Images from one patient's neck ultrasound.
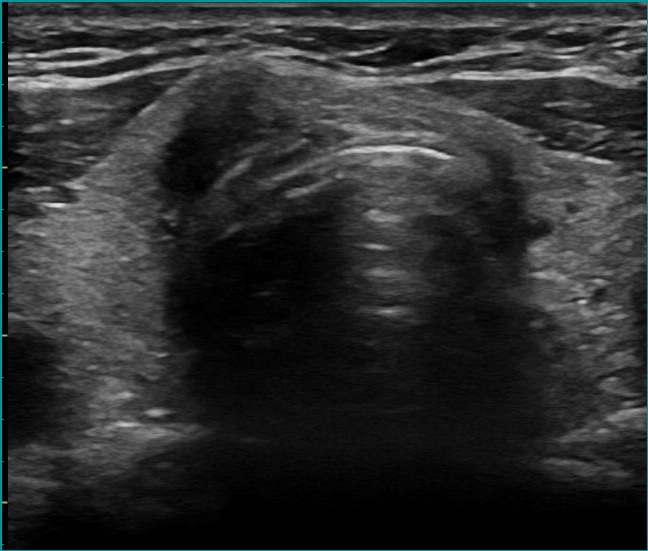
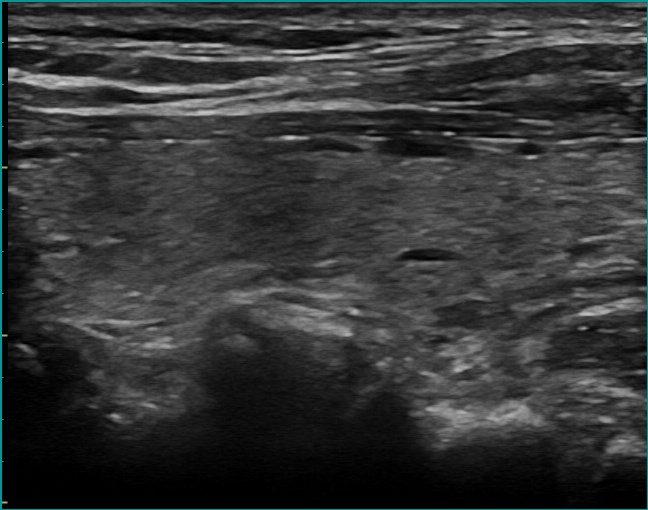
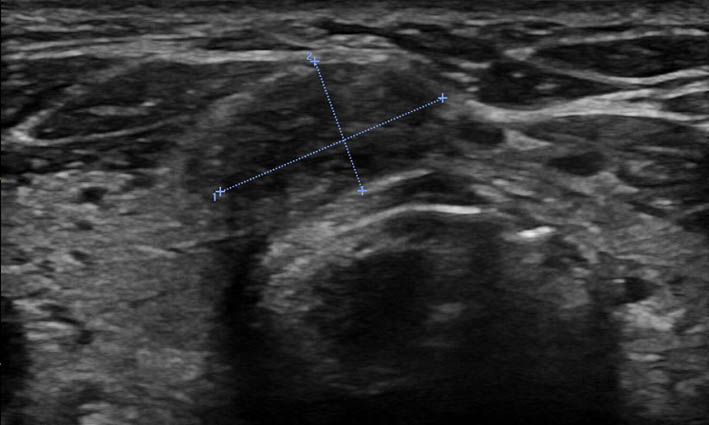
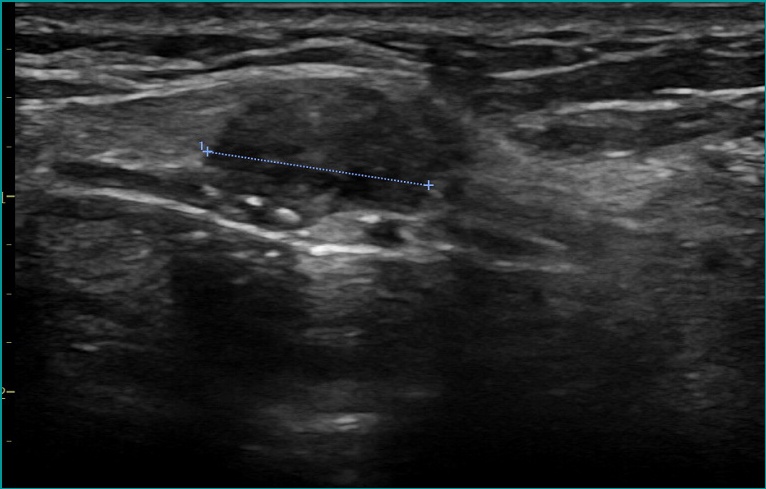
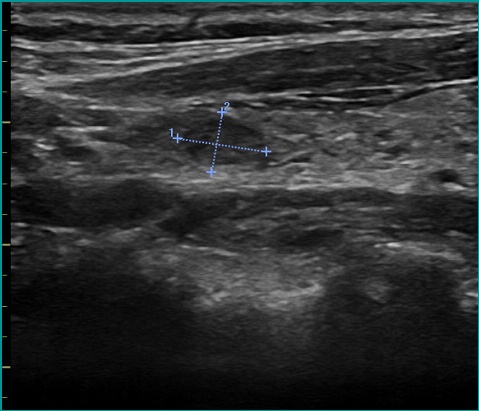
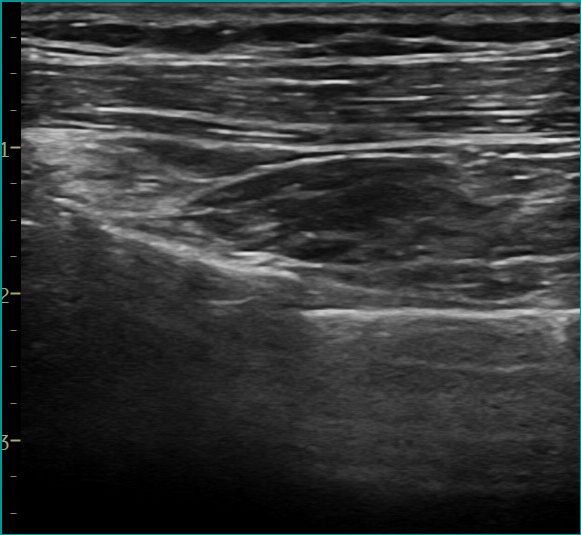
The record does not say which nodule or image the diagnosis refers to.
{"images": [{"image": 1, "mode": "B-mode", "plane": null, "calipers": false}, {"image": 2, "mode": "B-mode", "plane": "longitudinal", "calipers": false}, {"image": 3, "mode": "B-mode", "plane": "transverse", "calipers": true}, {"image": 4, "mode": "B-mode", "plane": null, "calipers": true}, {"image": 5, "mode": "B-mode", "plane": null, "calipers": true}, {"image": 6, "mode": "B-mode", "plane": null, "calipers": false}], "surgical_pathology": "malignant"}